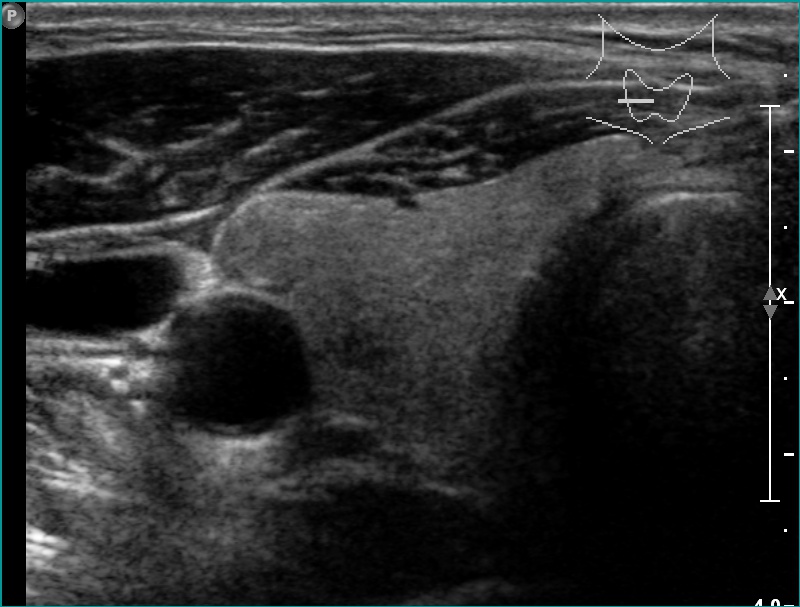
Ultrasound of the thyroid and neck.
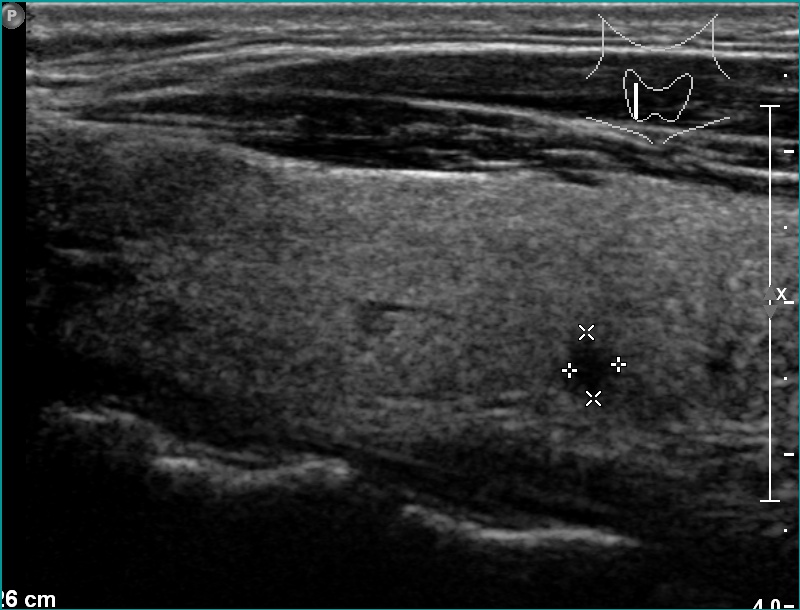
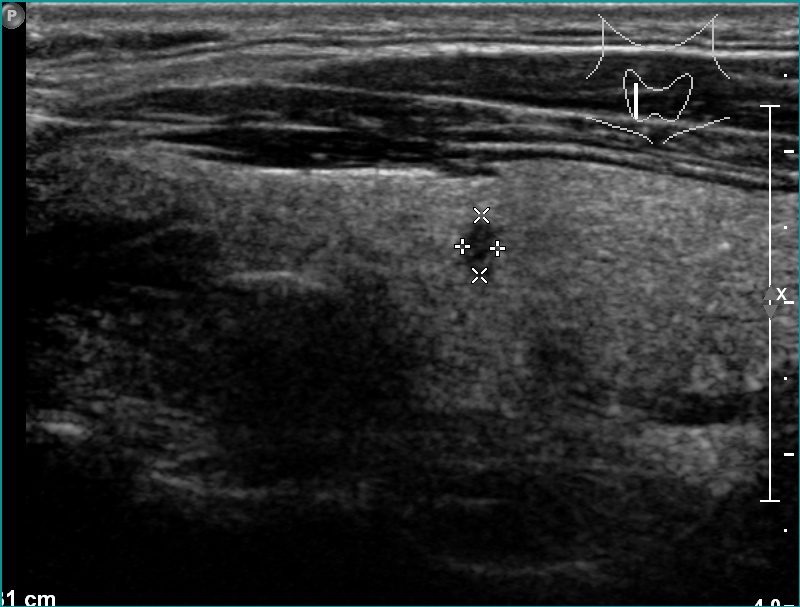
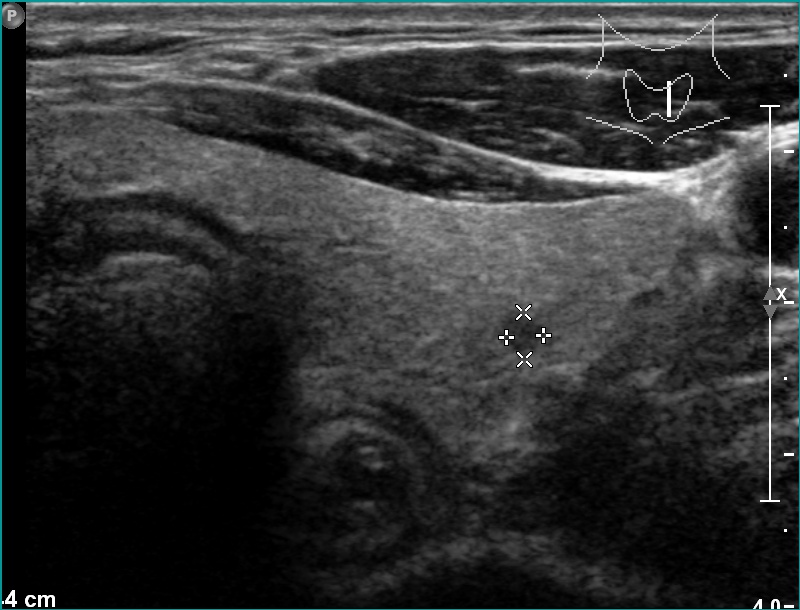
B-mode: all images. Transverse: image 1. Longitudinal: images 2 and 3. Calipers are placed on images 2, 3 and 4.
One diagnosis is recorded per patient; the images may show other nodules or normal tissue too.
The patient had thyroid surgery, and histology showed a malignant tumour.